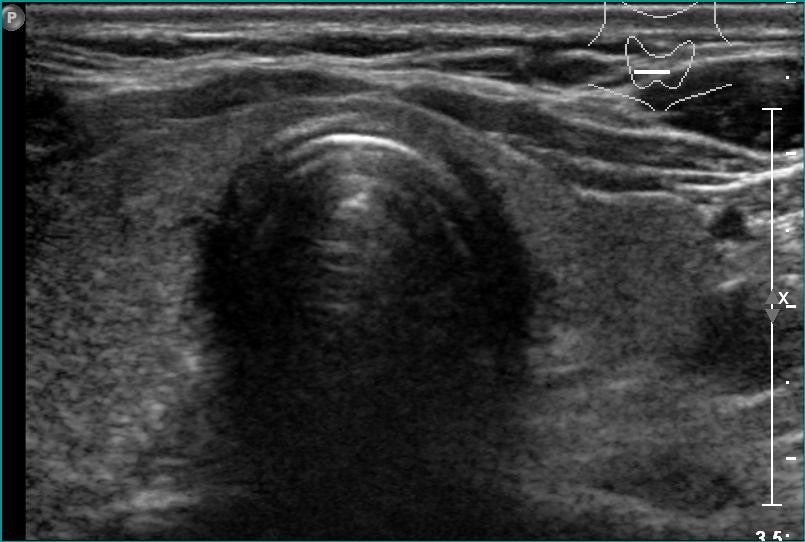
Neck ultrasound for thyroid disease.
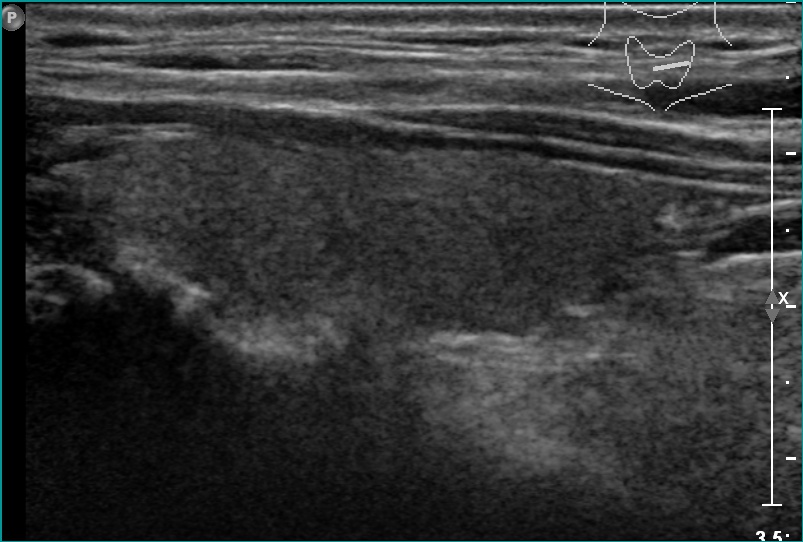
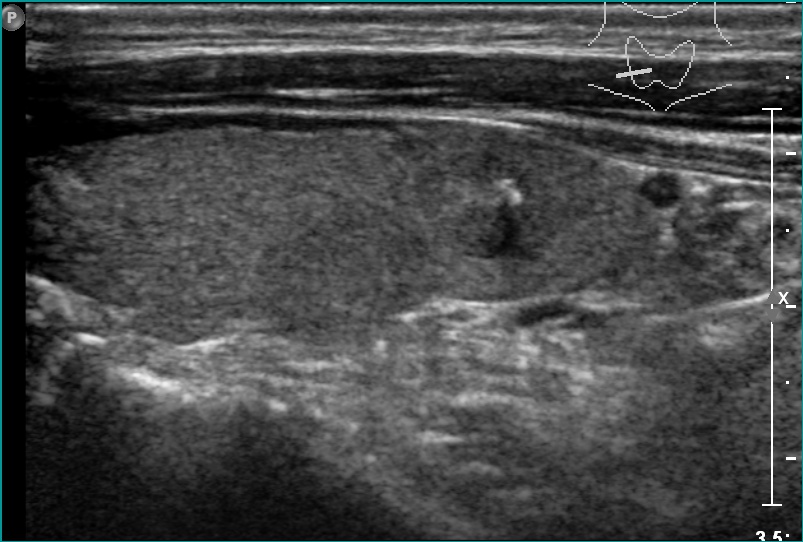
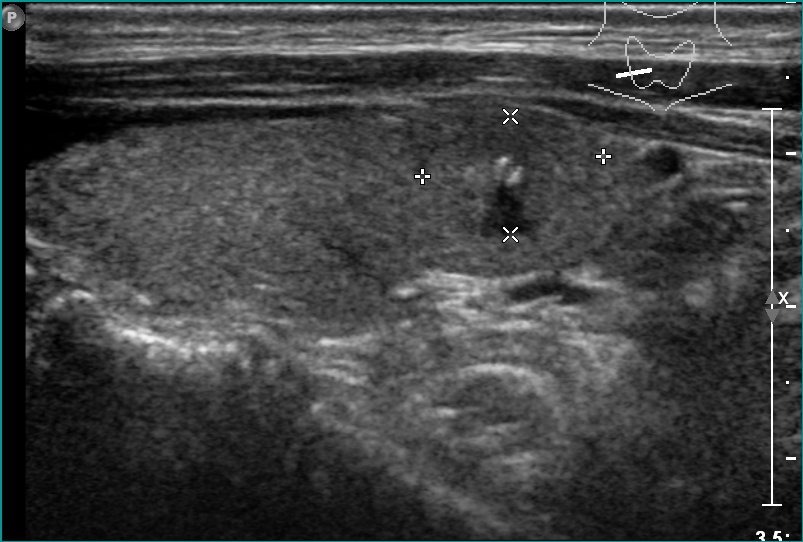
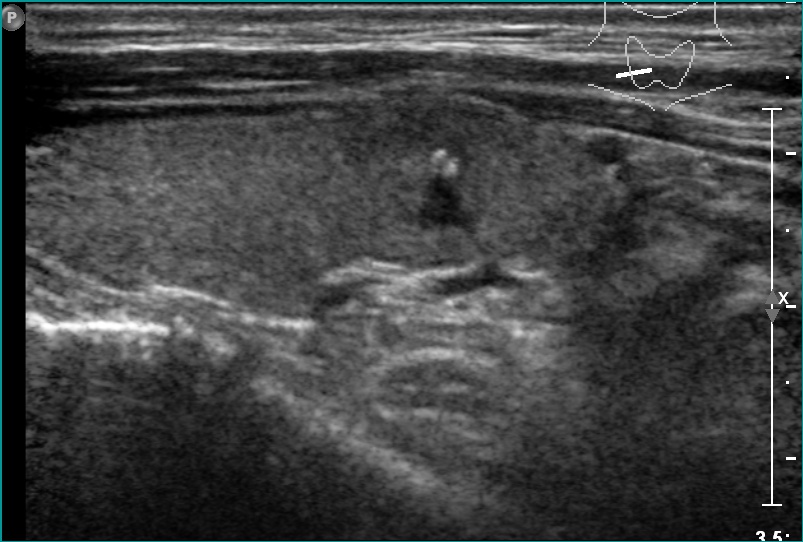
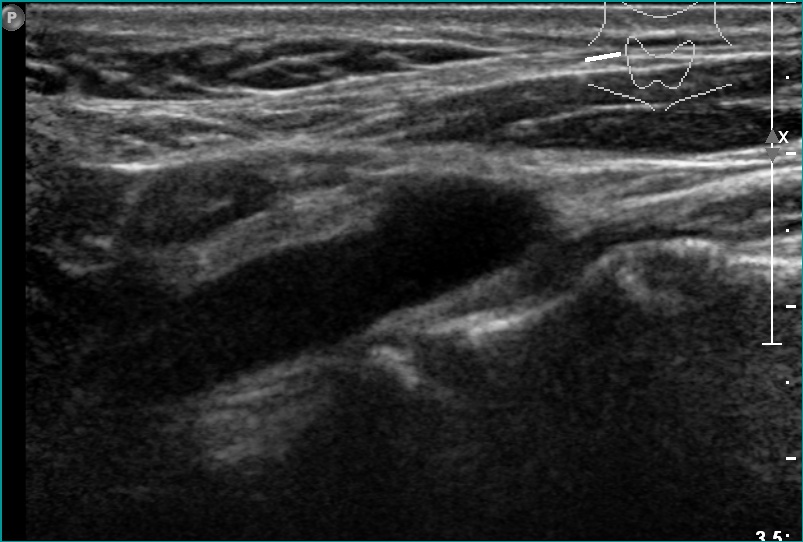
B-mode: all images. Transverse: image 1. Calipers are placed on image 4.
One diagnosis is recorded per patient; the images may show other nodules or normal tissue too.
Pathology after thyroid surgery: benign.